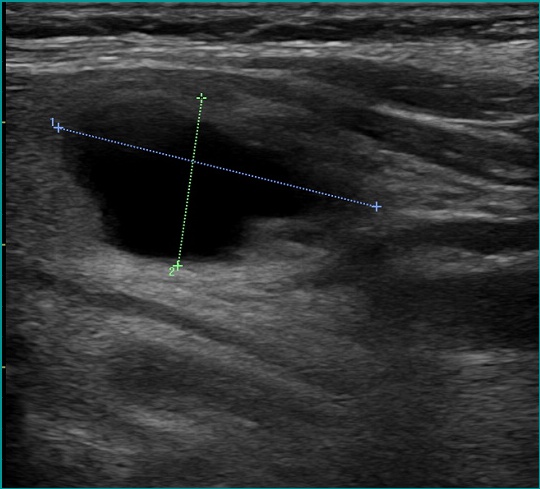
Thyroid and neck sonography.
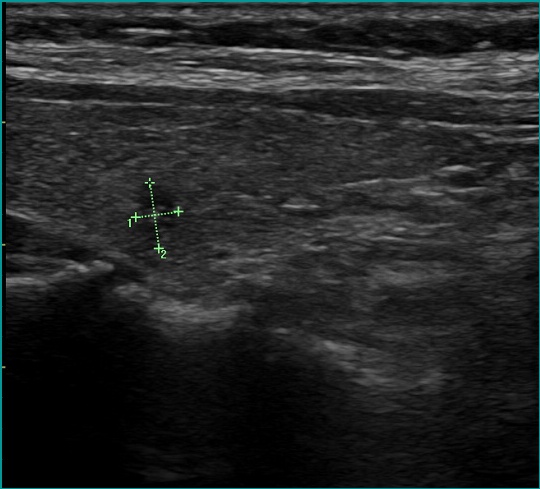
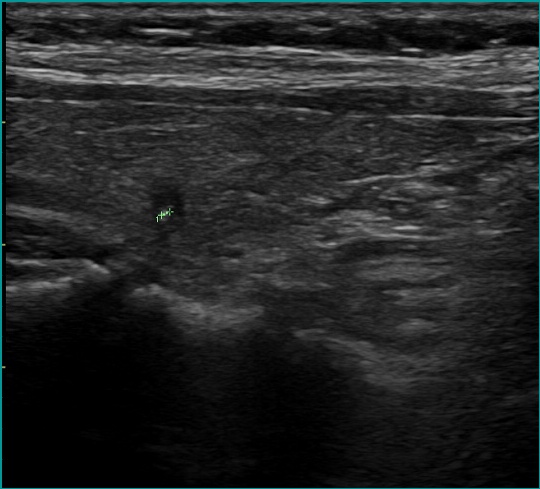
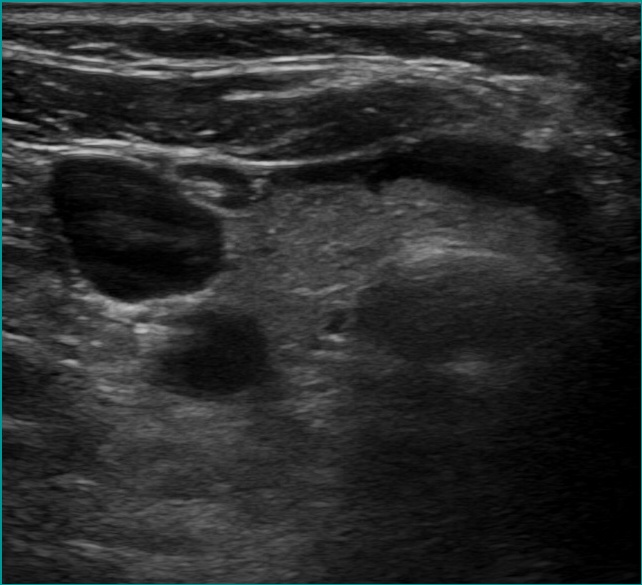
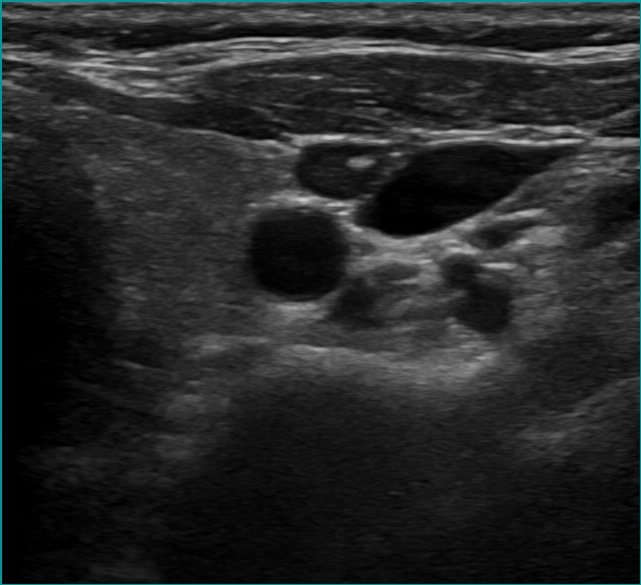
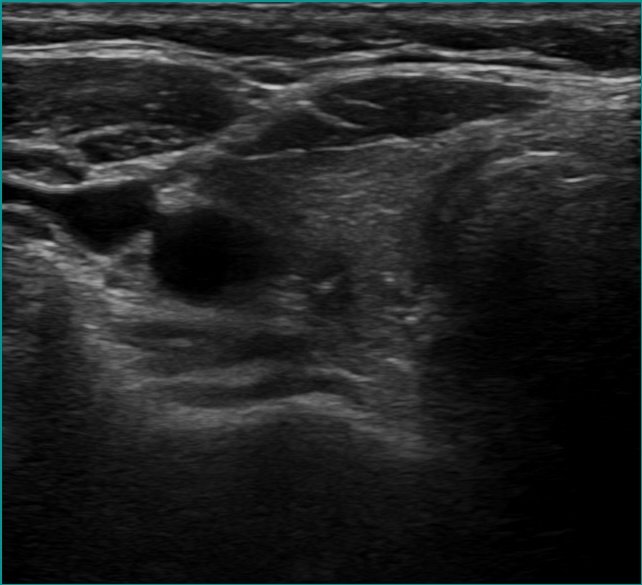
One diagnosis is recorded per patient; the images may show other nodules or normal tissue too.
{"images": [{"image": 1, "mode": "B-mode", "plane": null, "calipers": true}, {"image": 2, "mode": "B-mode", "plane": "longitudinal", "calipers": true}, {"image": 3, "mode": "B-mode", "plane": null, "calipers": true}, {"image": 4, "mode": "B-mode", "plane": "transverse", "calipers": false}, {"image": 5, "mode": "B-mode", "plane": "transverse", "calipers": false}, {"image": 6, "mode": "B-mode", "plane": null, "calipers": false}], "surgical_pathology": "malignant"}